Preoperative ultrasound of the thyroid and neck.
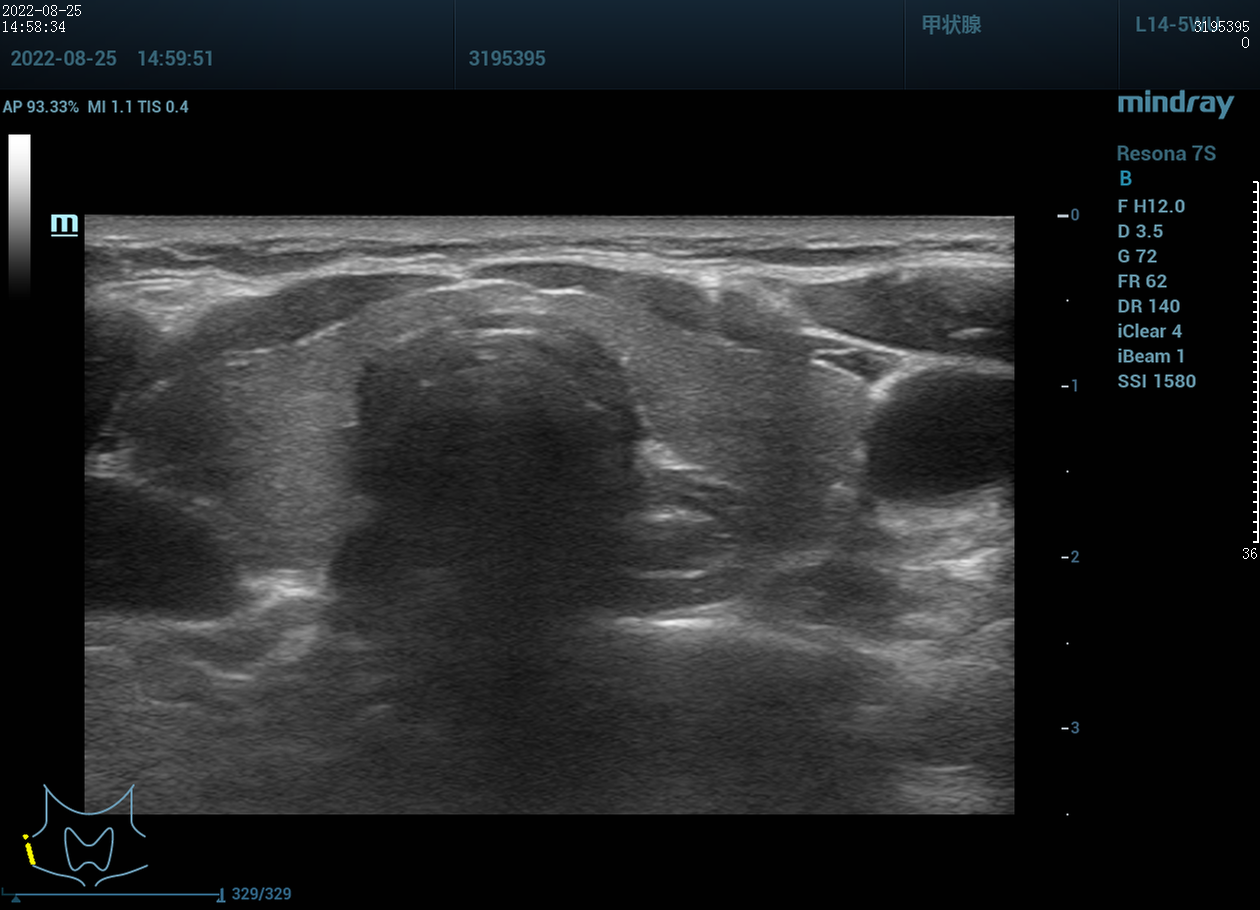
Image 1: Grey-scale, transverse.
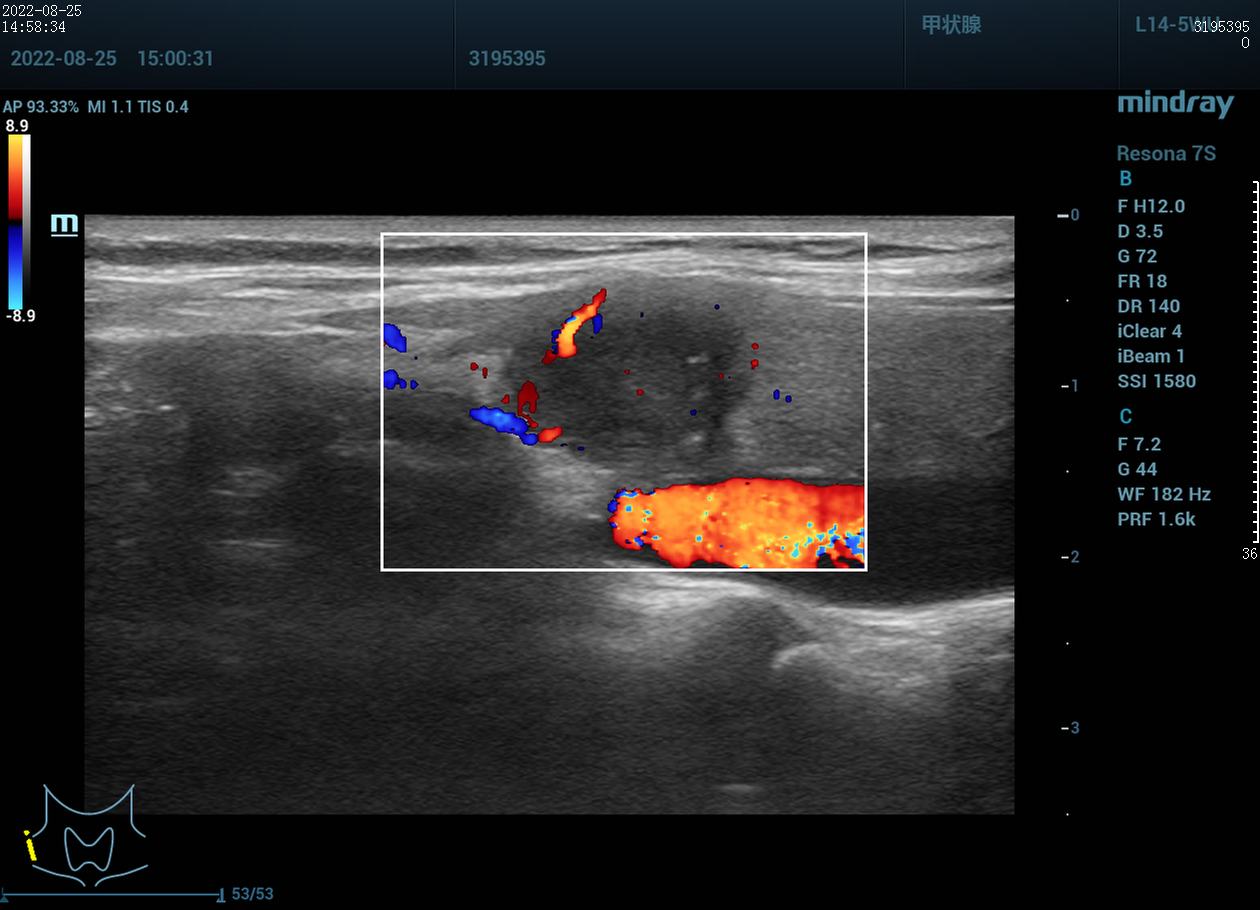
Image 2: Colour flow Doppler.
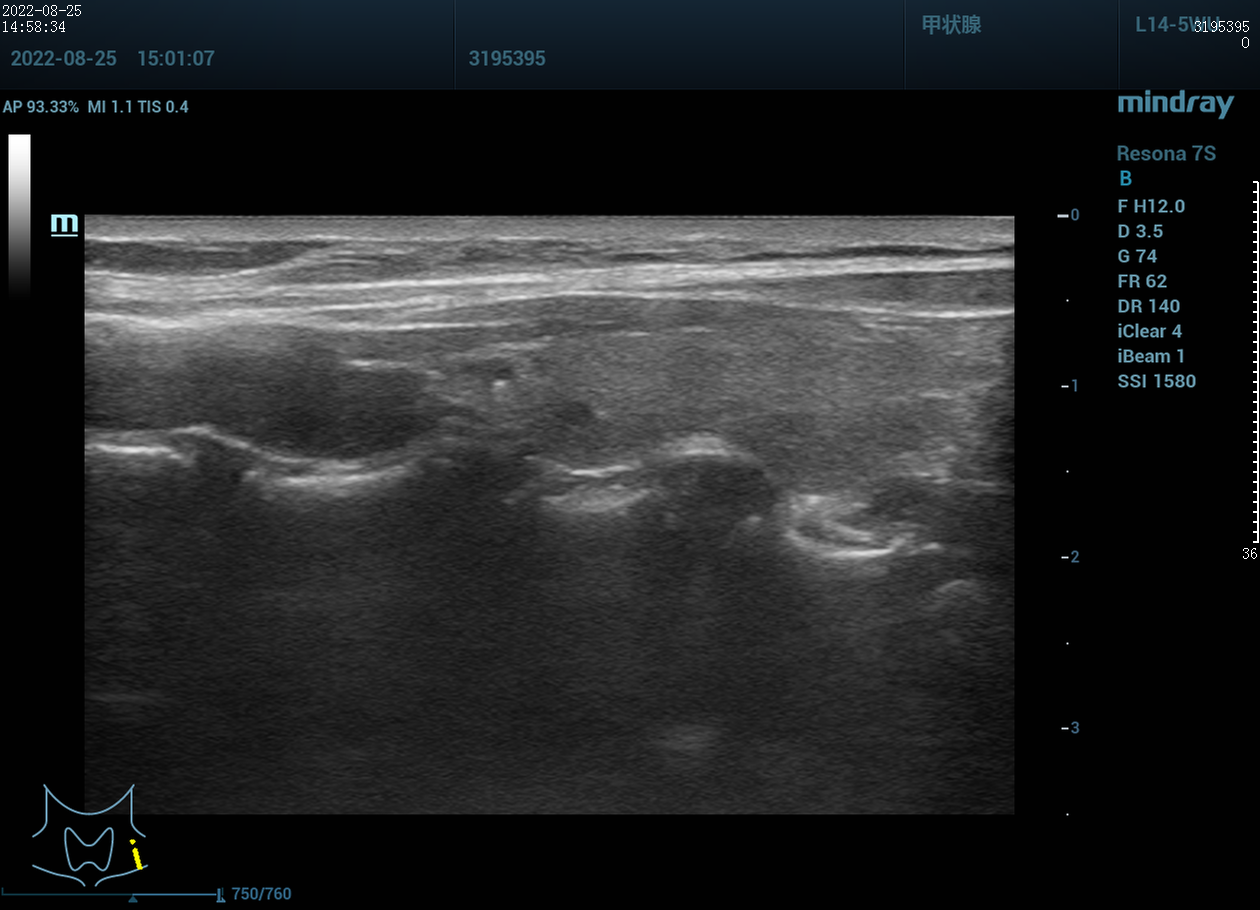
Image 3: Grey-scale.
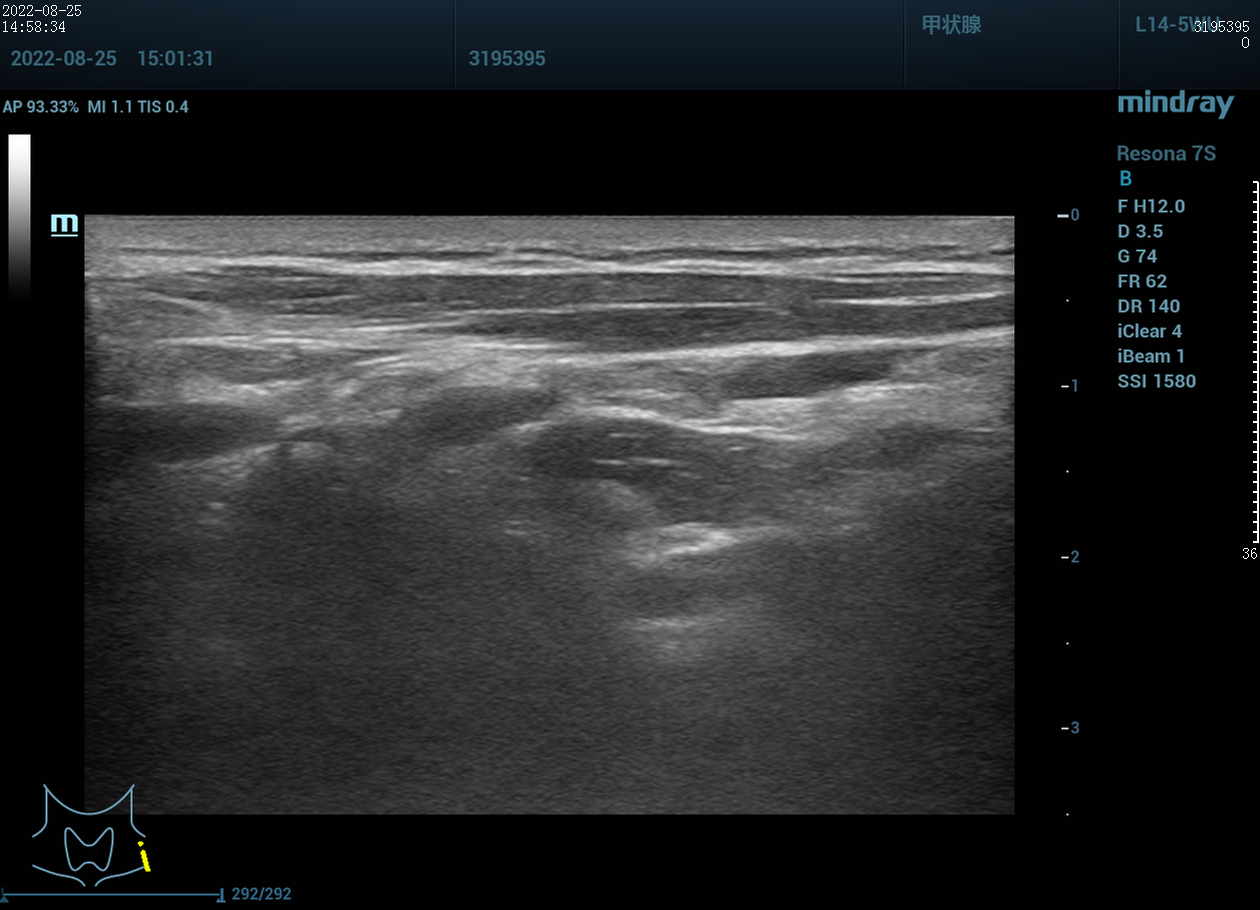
Image 4: Grey-scale.
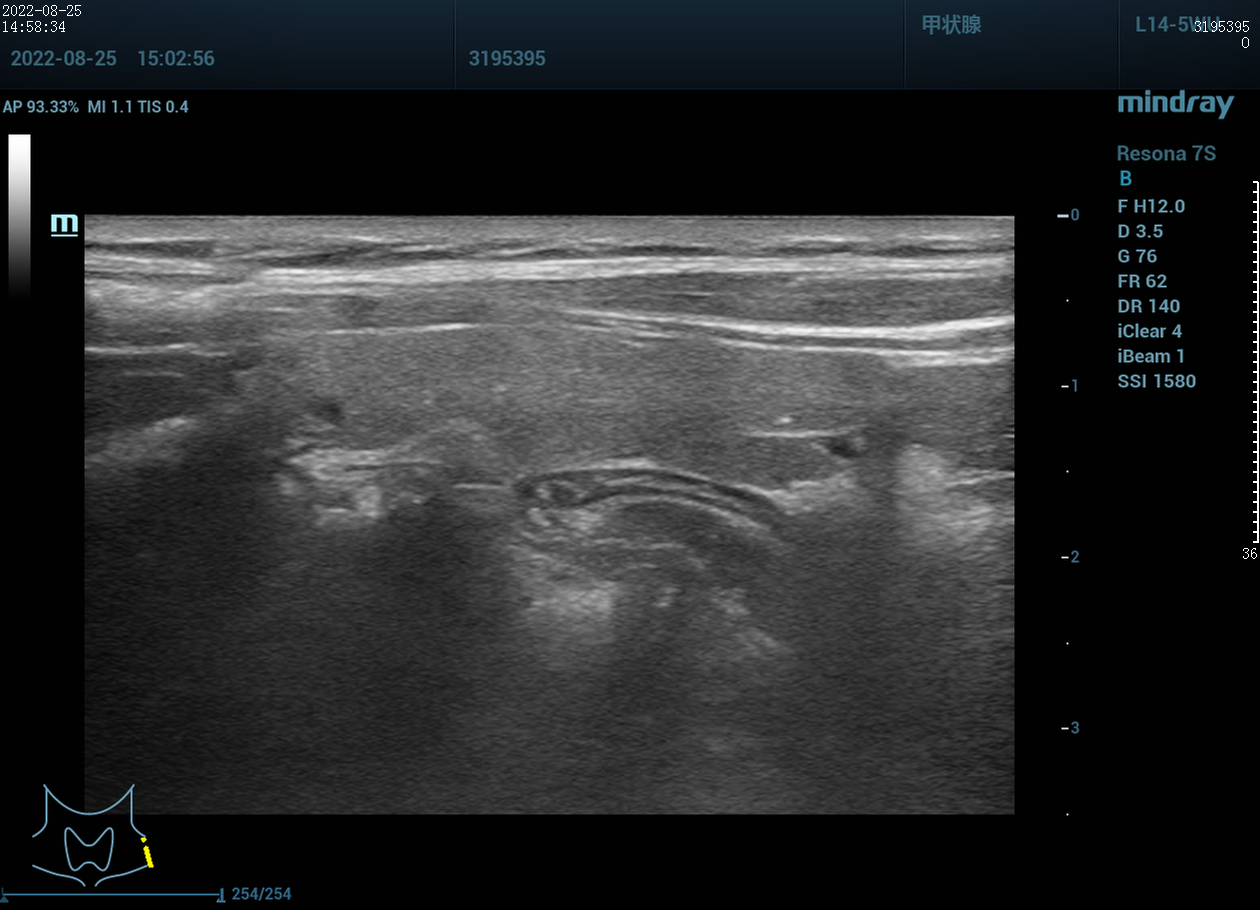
Image 5: Grey-scale, longitudinal.
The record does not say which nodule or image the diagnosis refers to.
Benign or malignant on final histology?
Malignant.